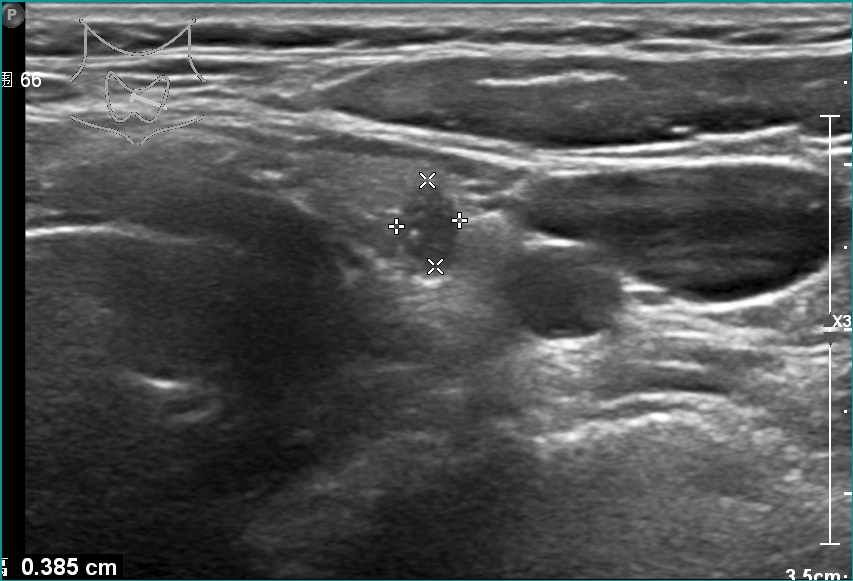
Thyroid and neck sonography.
Image 1: B-mode, transverse, with calipers.
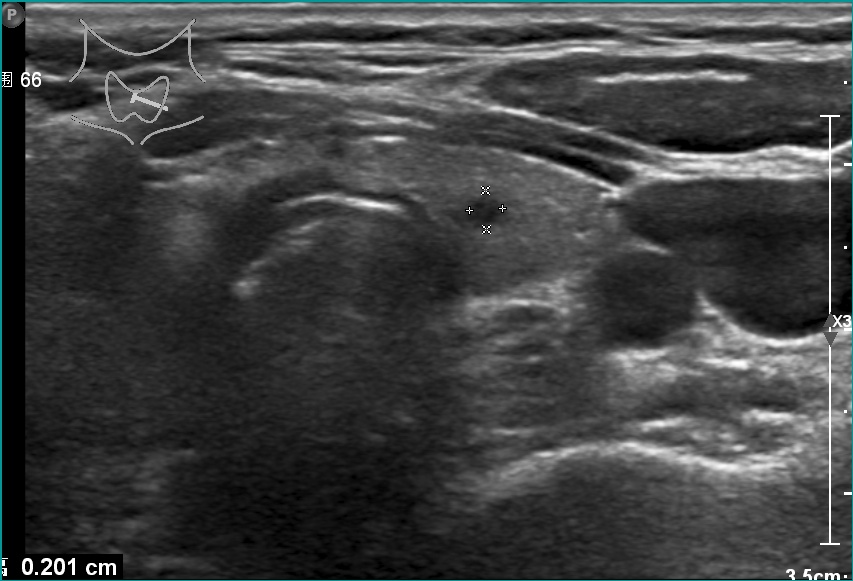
Image 2: B-mode, transverse, with calipers.
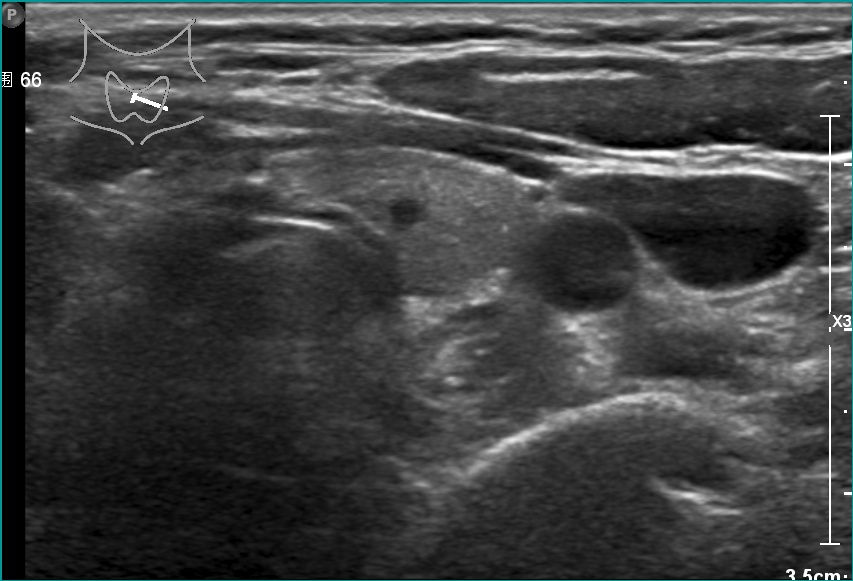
Image 3: B-mode, transverse.
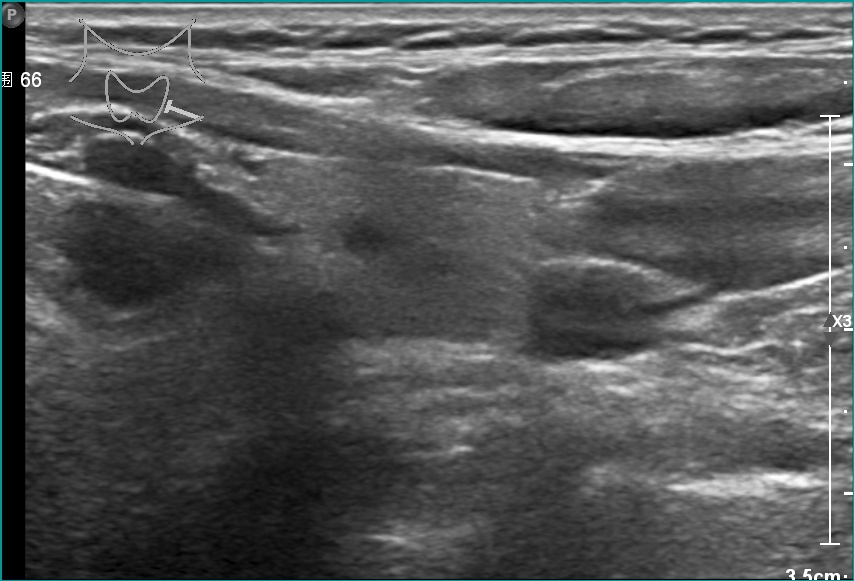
Image 4: B-mode.
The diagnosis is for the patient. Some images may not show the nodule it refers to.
The thyroid tissue removed at surgery was malignant on histology.